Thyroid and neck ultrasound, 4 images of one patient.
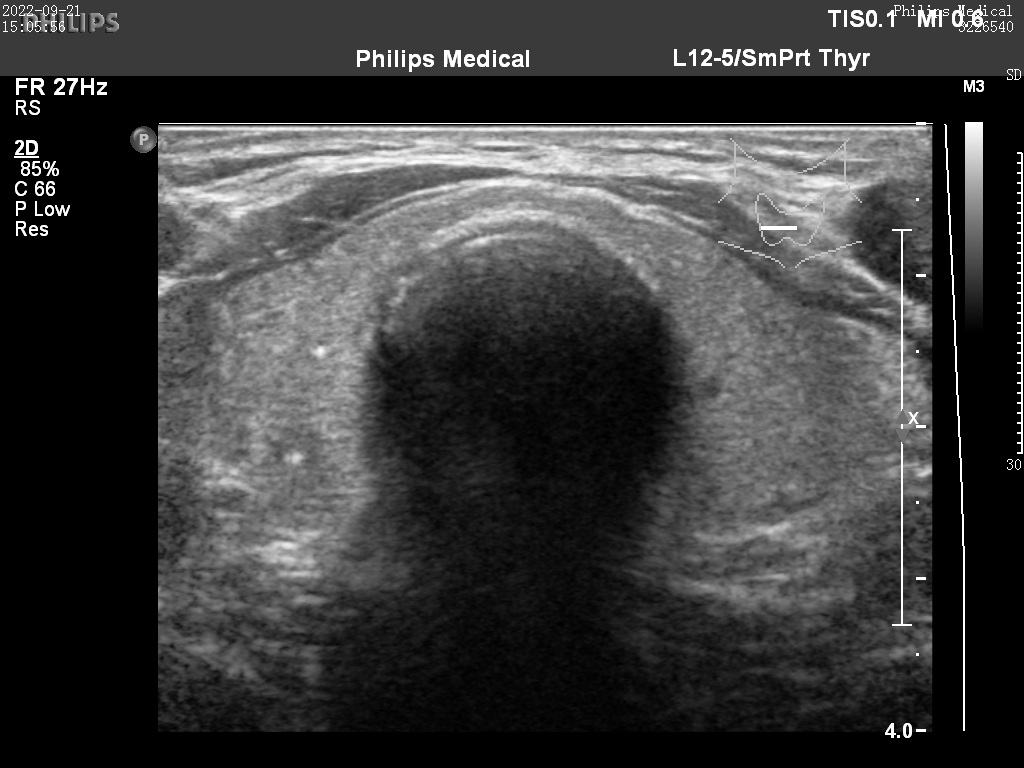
Image 1: B-mode, transverse.
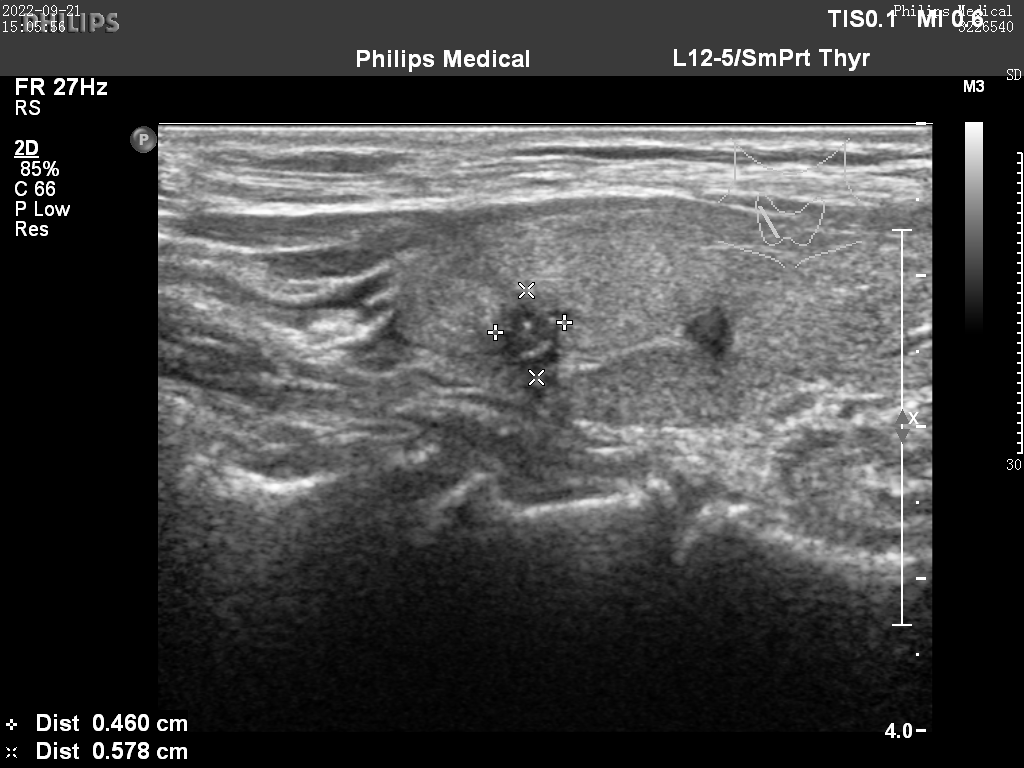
Image 2: B-mode, longitudinal, with calipers.
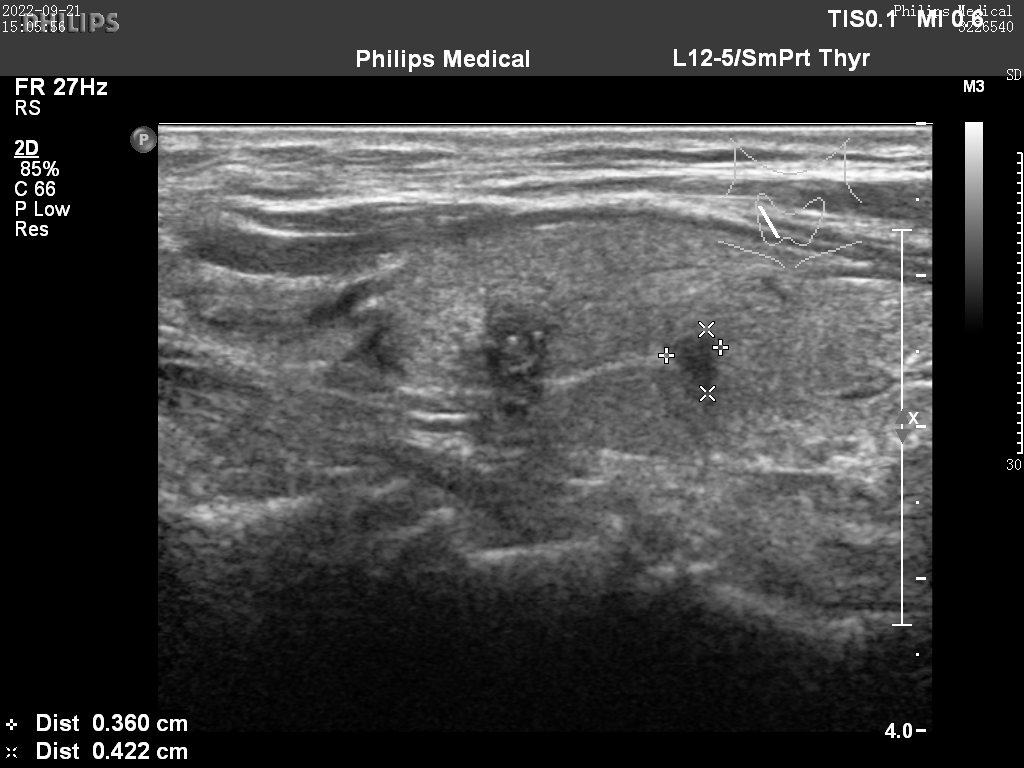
Image 3: B-mode, longitudinal, with calipers.
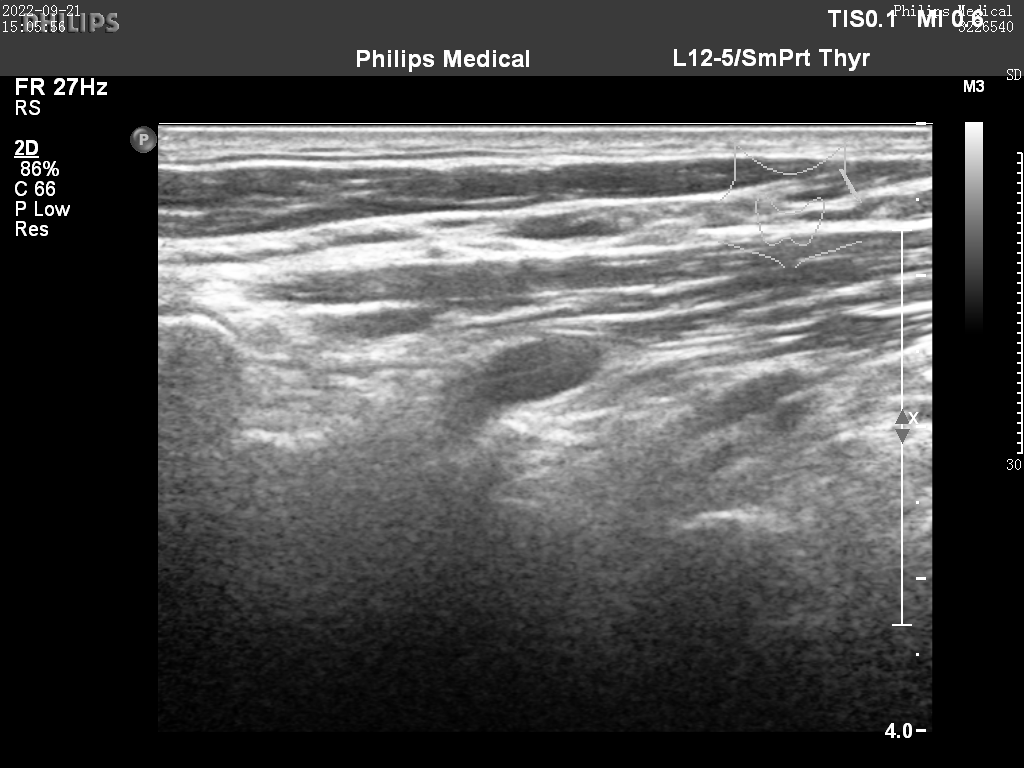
Image 4: B-mode.
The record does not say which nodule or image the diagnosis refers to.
Histology (surgical specimen): malignant.